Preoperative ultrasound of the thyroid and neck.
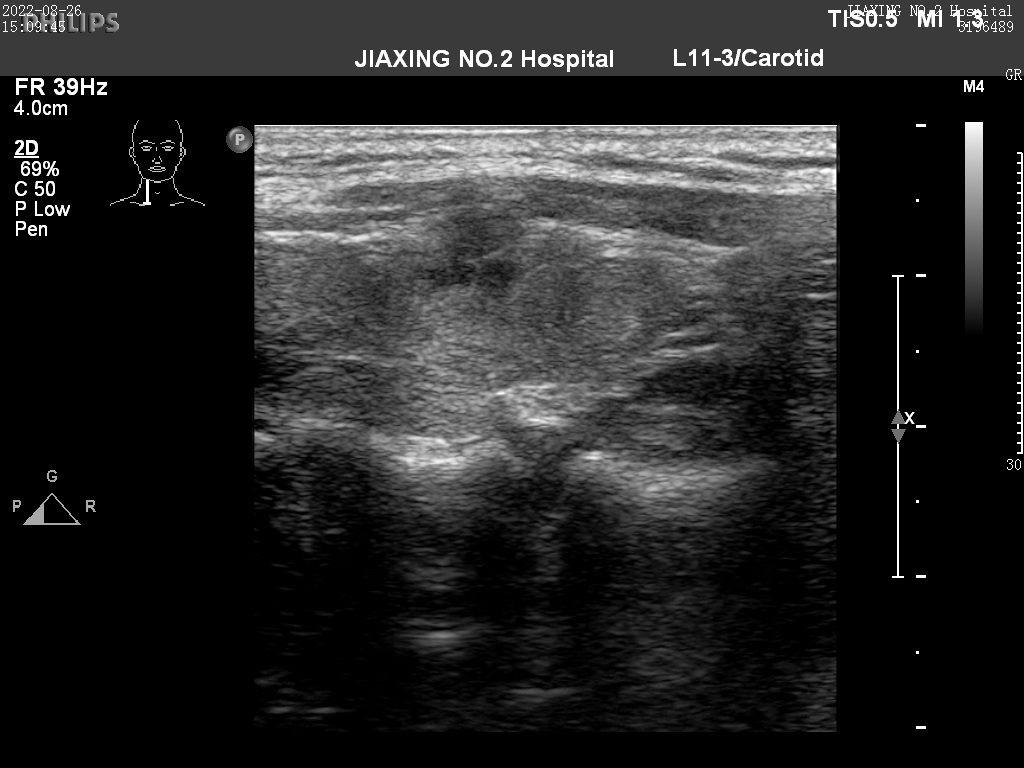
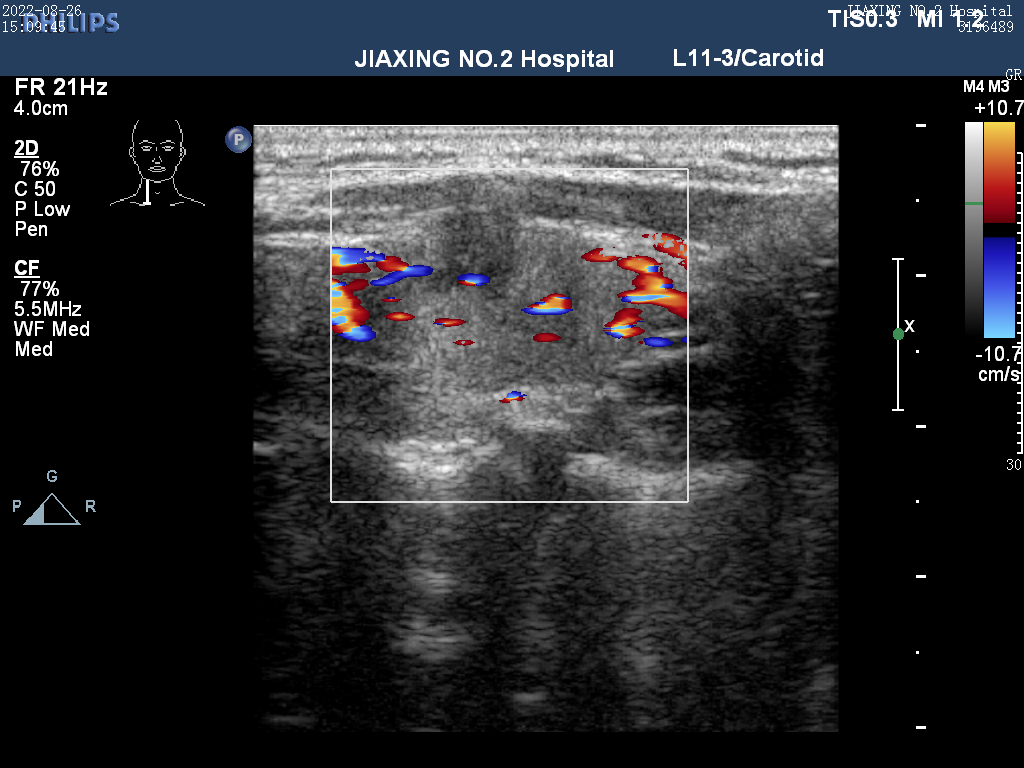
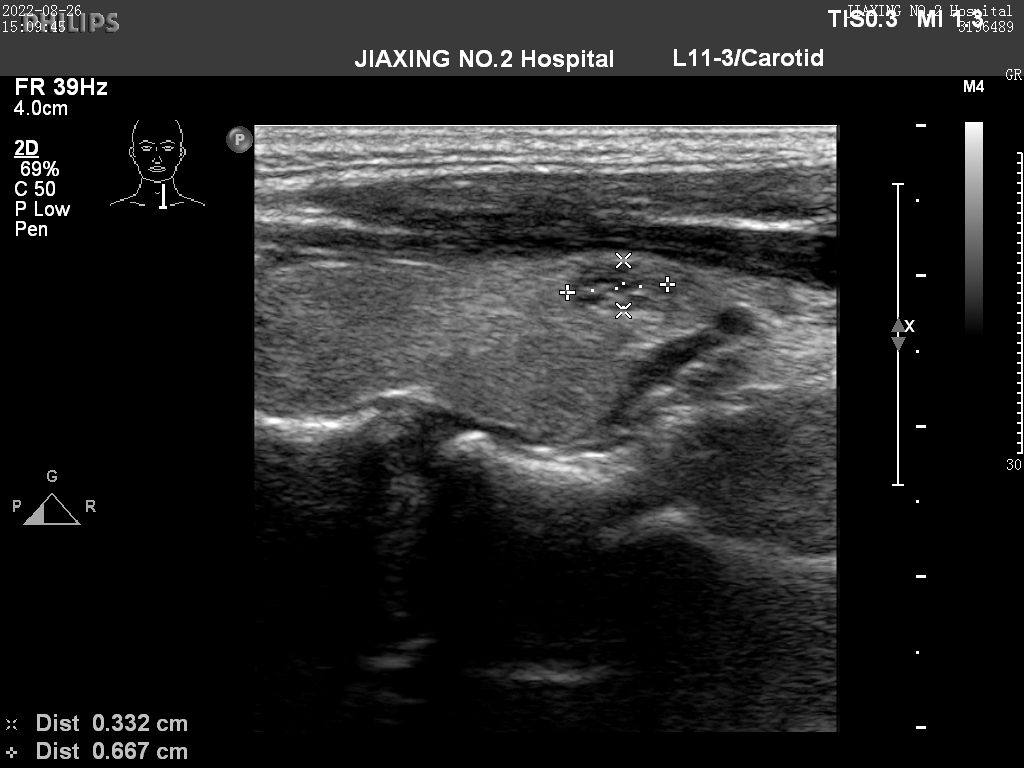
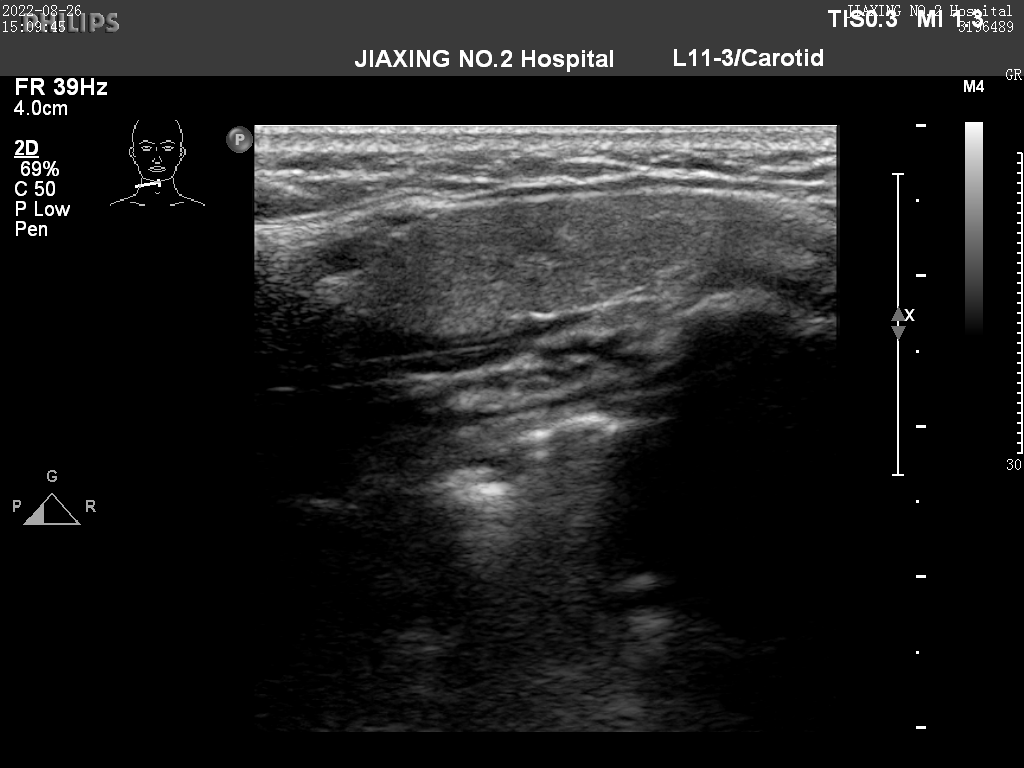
Grey-scale: images 1, 3 and 4. Colour Doppler: image 2. Transverse: image 4. Longitudinal: images 1 and 3. Calipers are placed on image 3.
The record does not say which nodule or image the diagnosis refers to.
The thyroid tissue removed at surgery was malignant on histology.